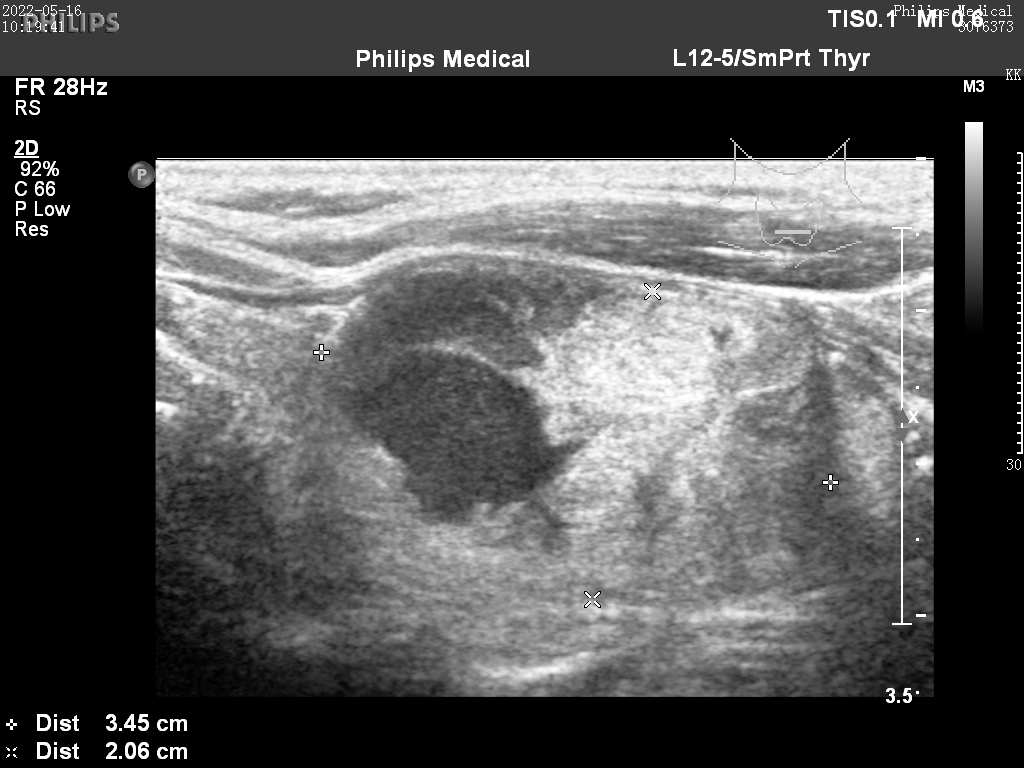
Ultrasound of the thyroid and neck.
Image 1: Grey-scale, with calipers.
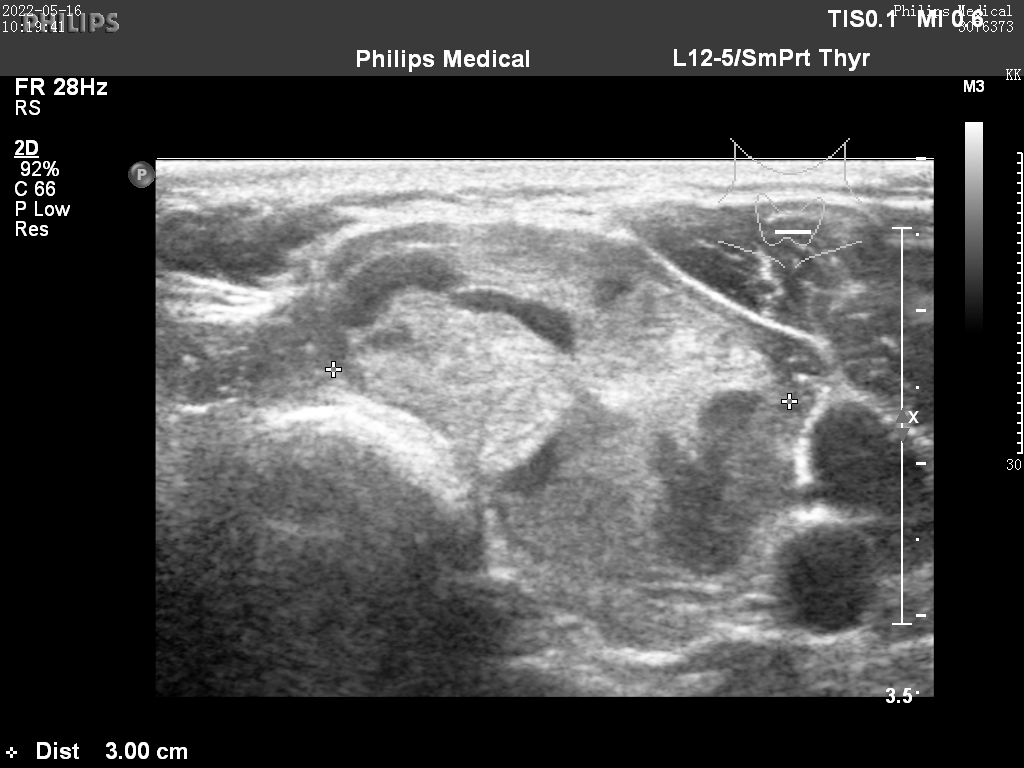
Image 2: Grey-scale, transverse, with calipers.
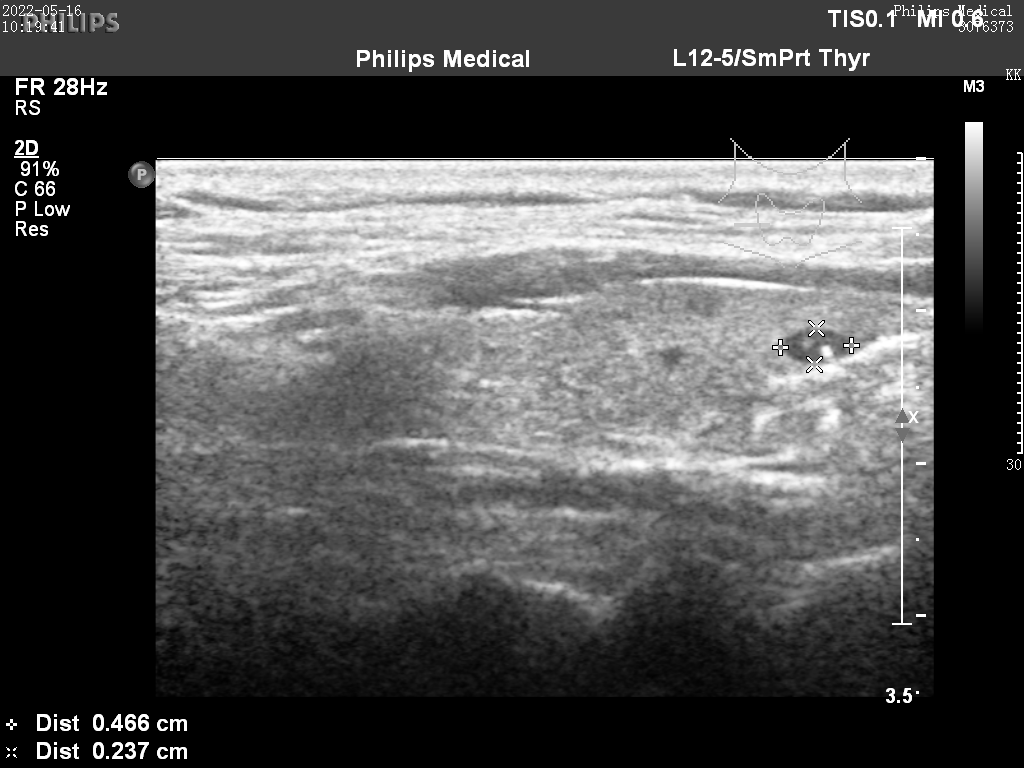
Image 3: Grey-scale, longitudinal, with calipers.
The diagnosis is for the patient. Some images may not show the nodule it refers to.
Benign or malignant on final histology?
Benign.